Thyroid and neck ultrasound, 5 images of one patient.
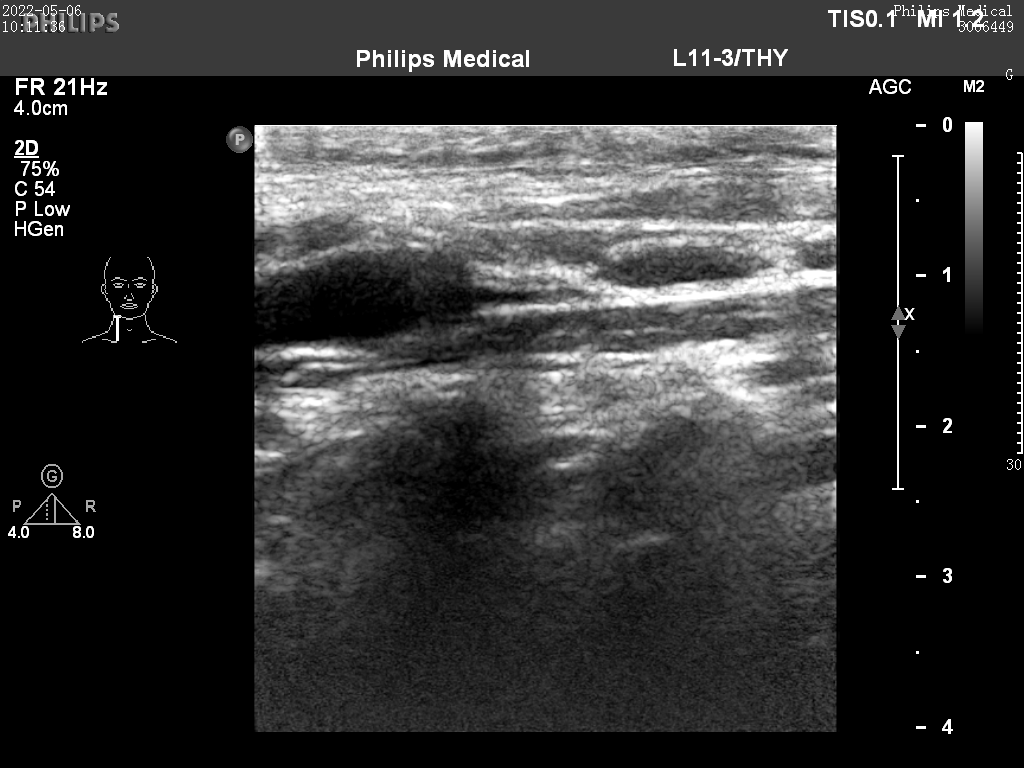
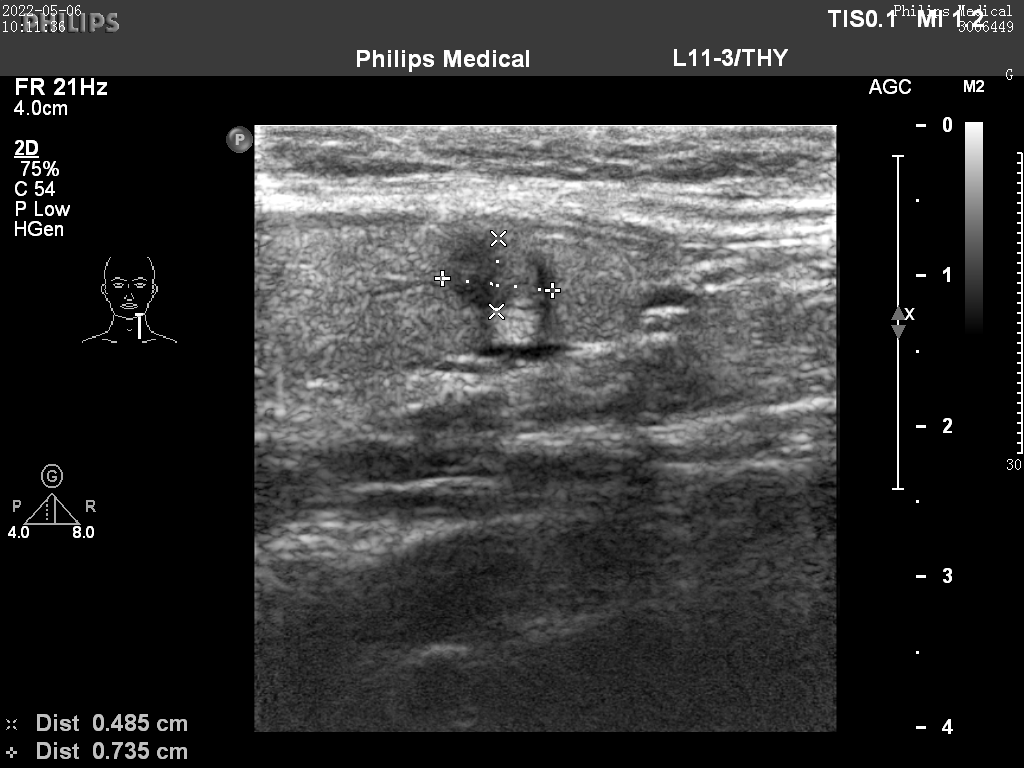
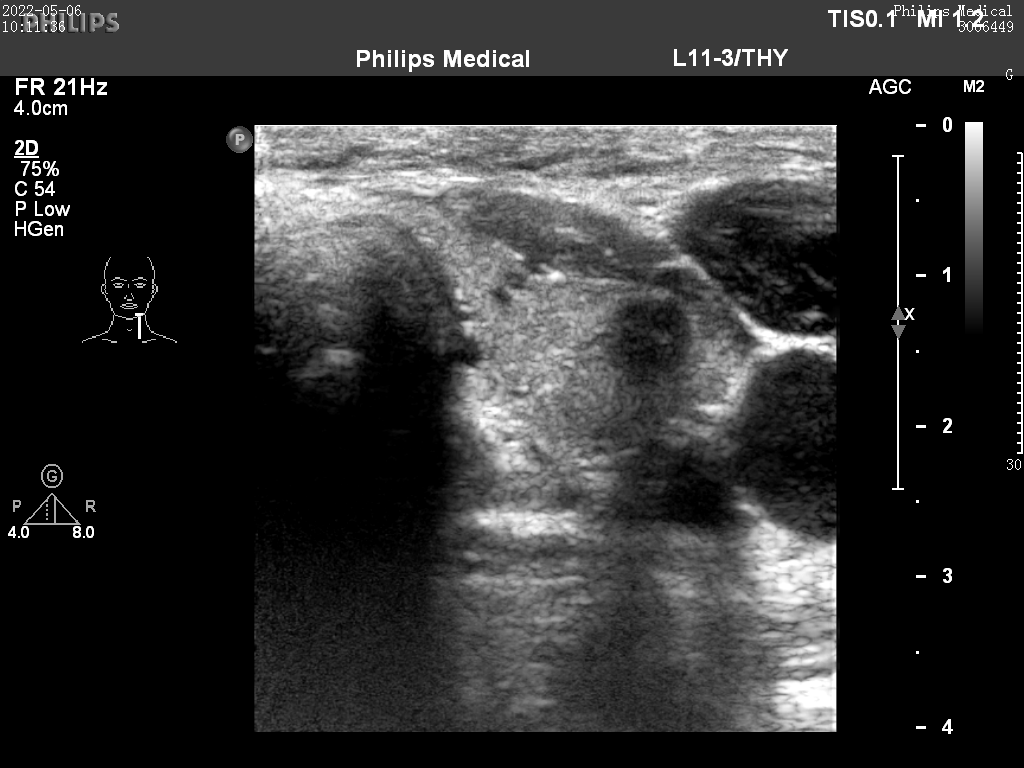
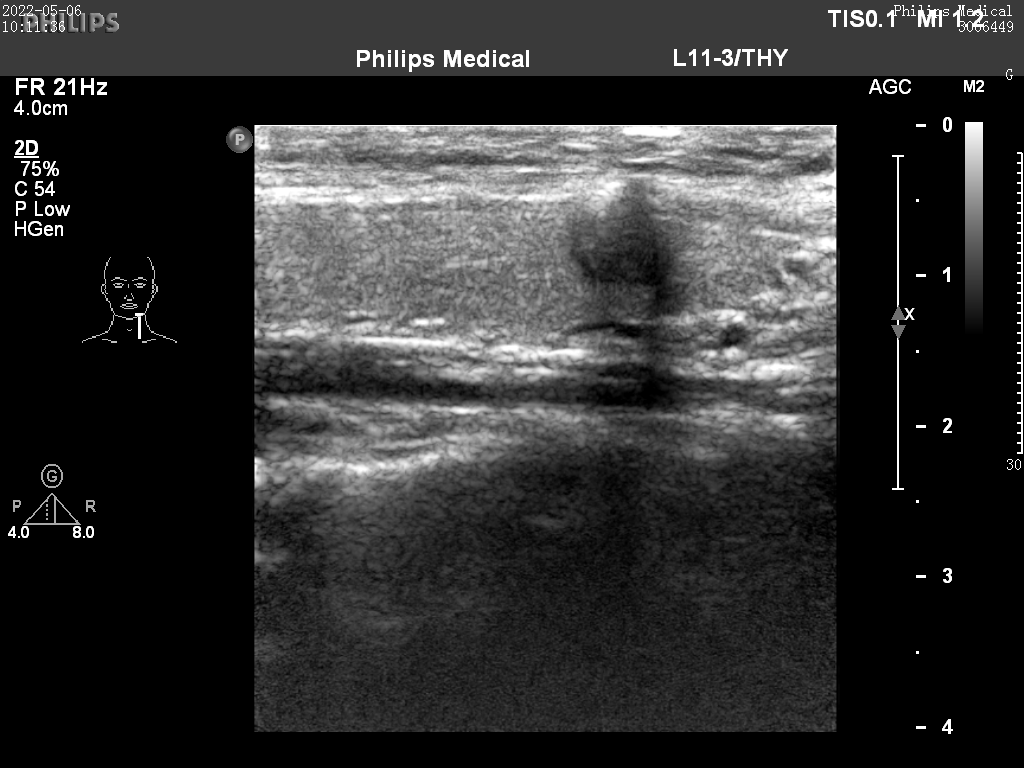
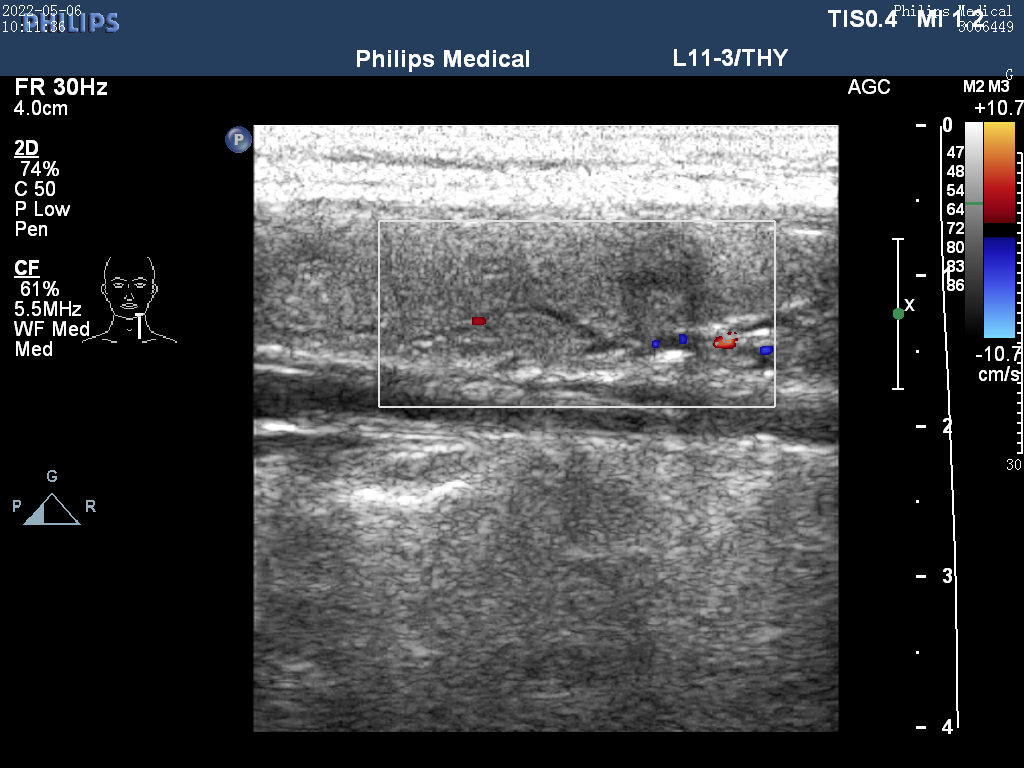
Grey-scale: images 1, 2, 3 and 4. Colour flow Doppler: image 5. Longitudinal: image 4. Calipers on image 2.
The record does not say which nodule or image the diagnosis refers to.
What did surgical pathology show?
Malignant.